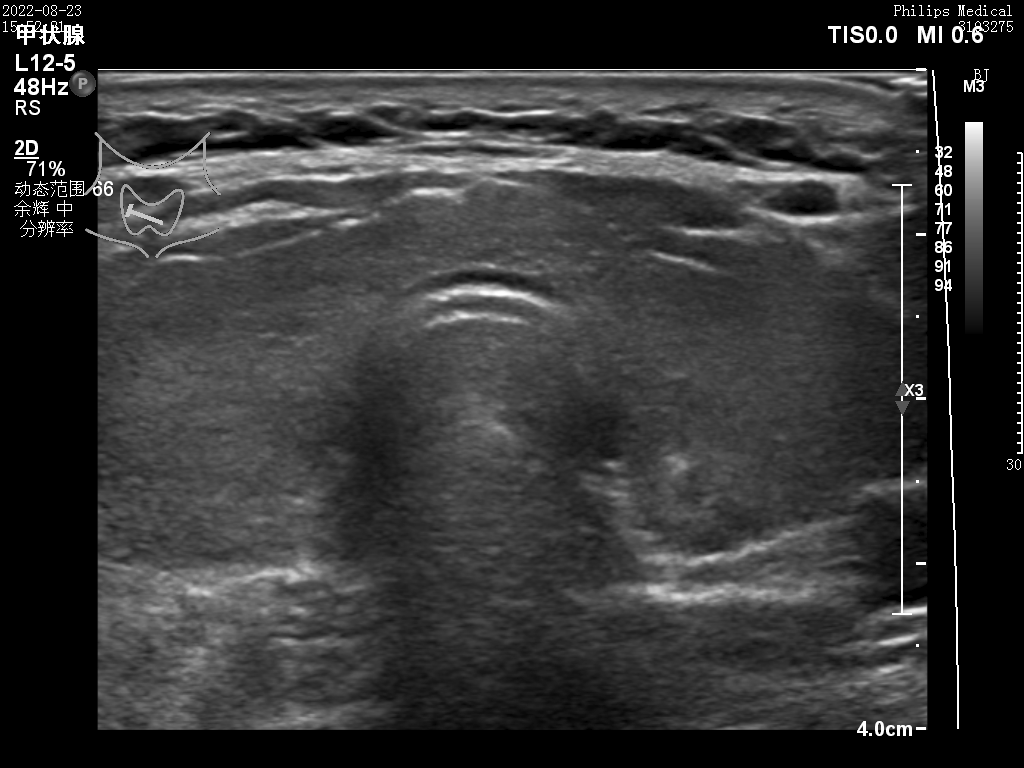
Thyroid sonography.
Image 1: B-mode, transverse.
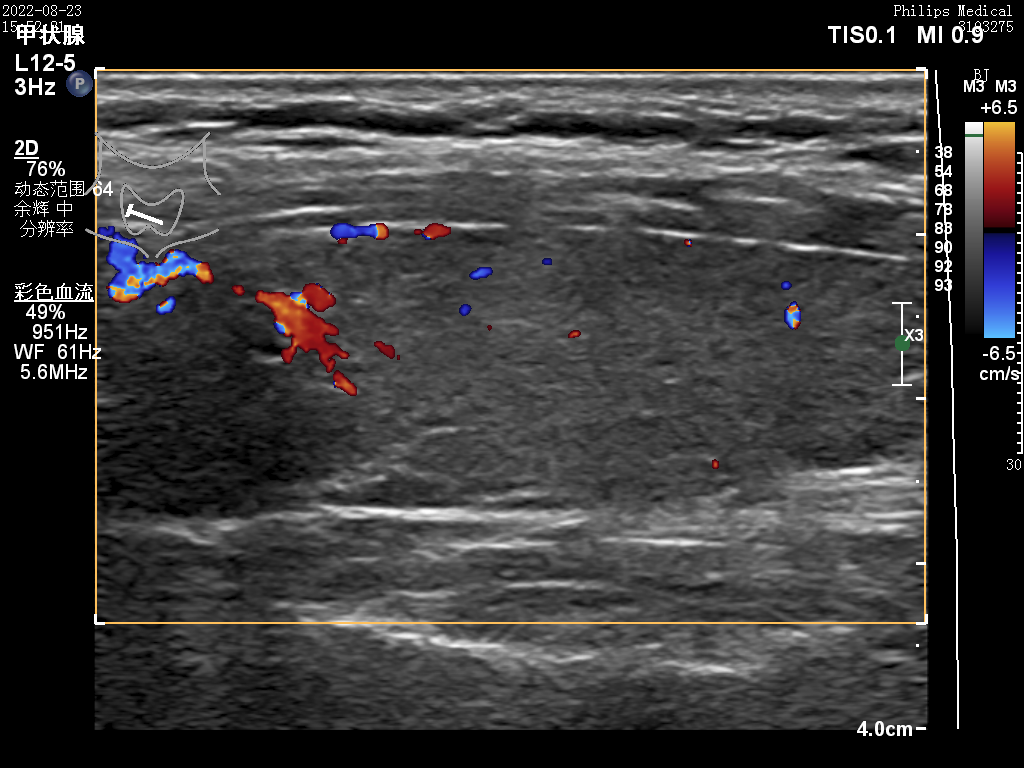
Image 2: Colour flow Doppler, longitudinal.
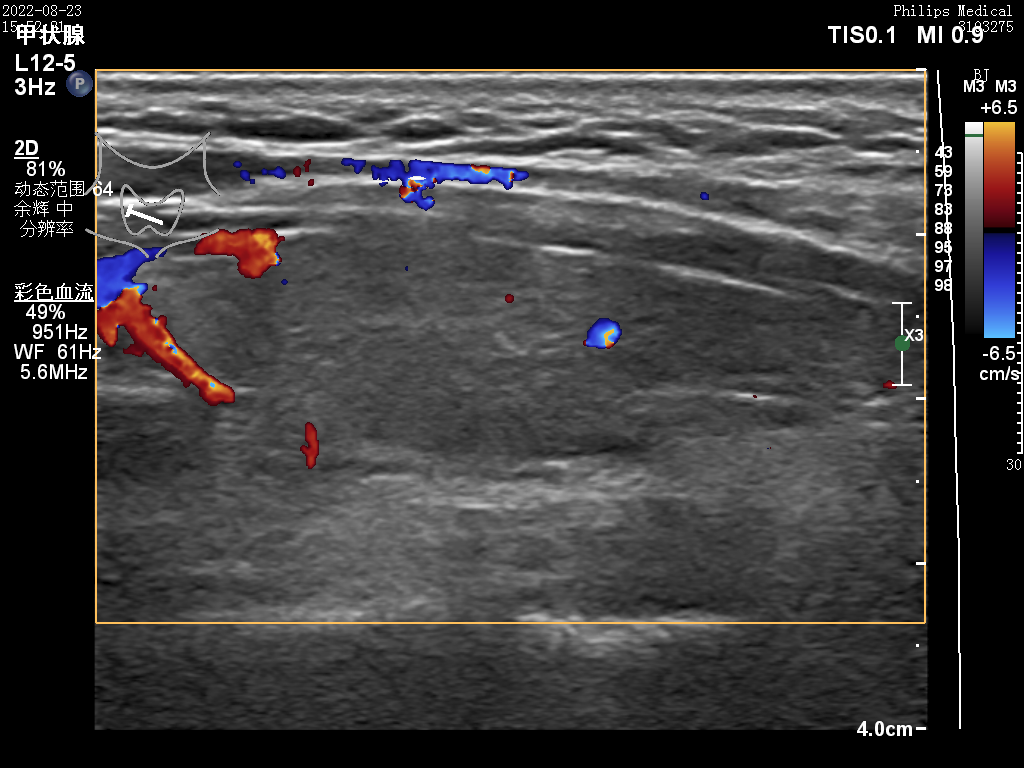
Image 3: Colour flow Doppler, longitudinal.
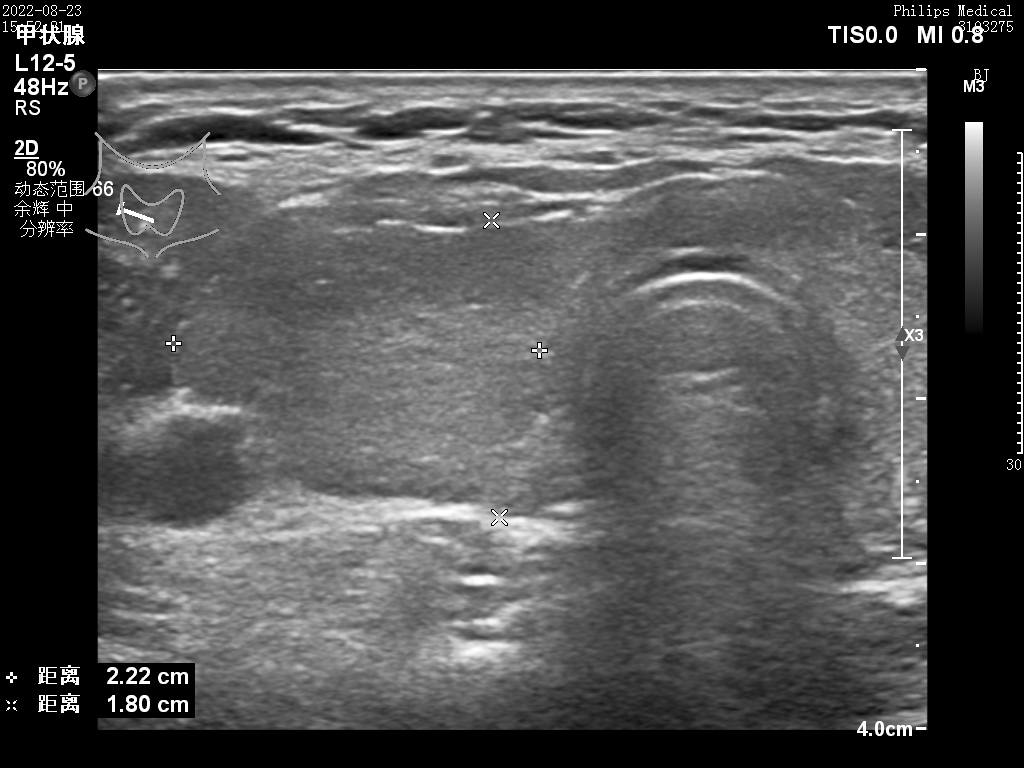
Image 4: B-mode, transverse, with calipers.
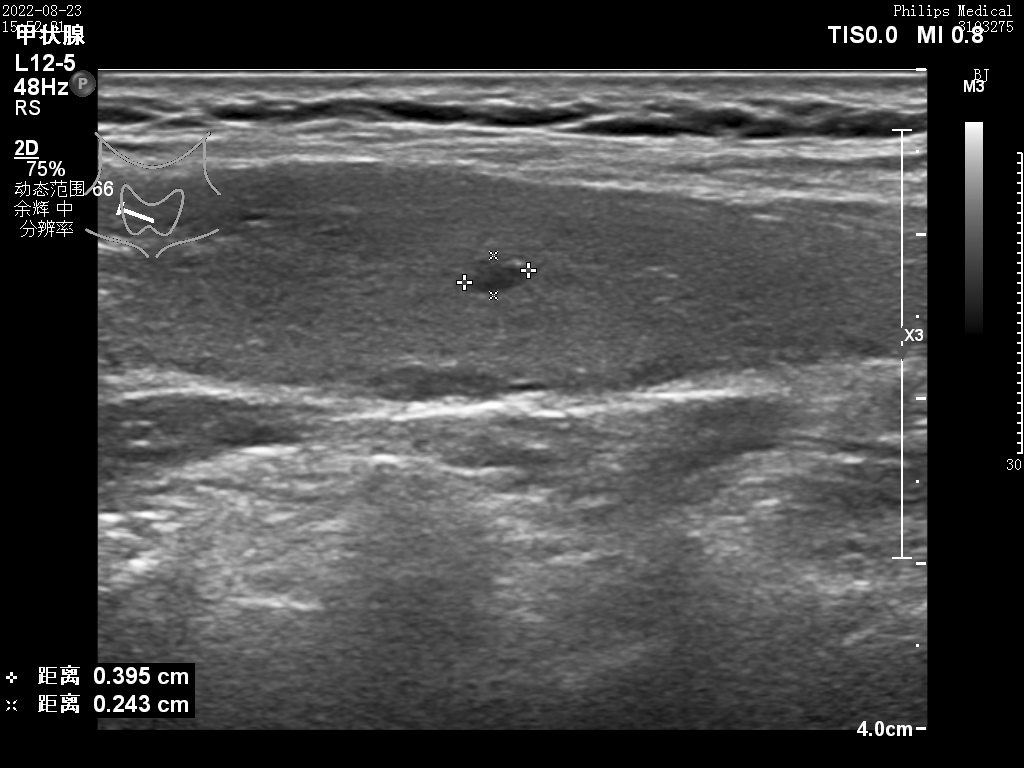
Image 5: B-mode, with calipers.
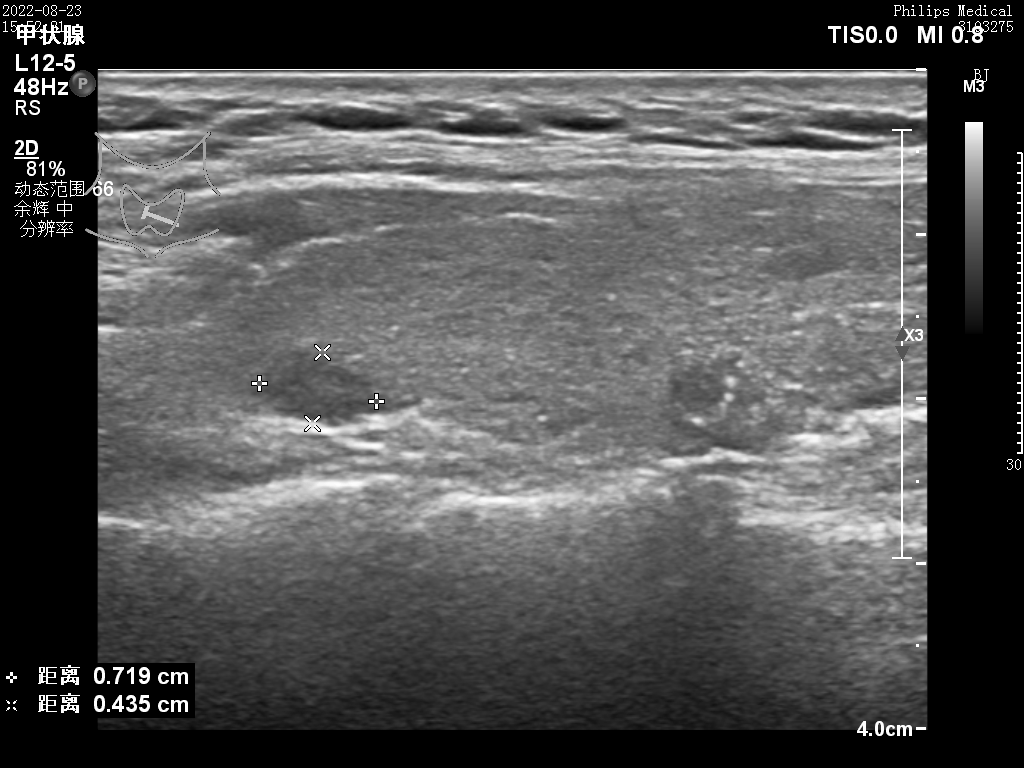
Image 6: B-mode, longitudinal, with calipers.
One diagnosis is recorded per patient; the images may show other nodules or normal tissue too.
The thyroid tissue removed at surgery was malignant on histology.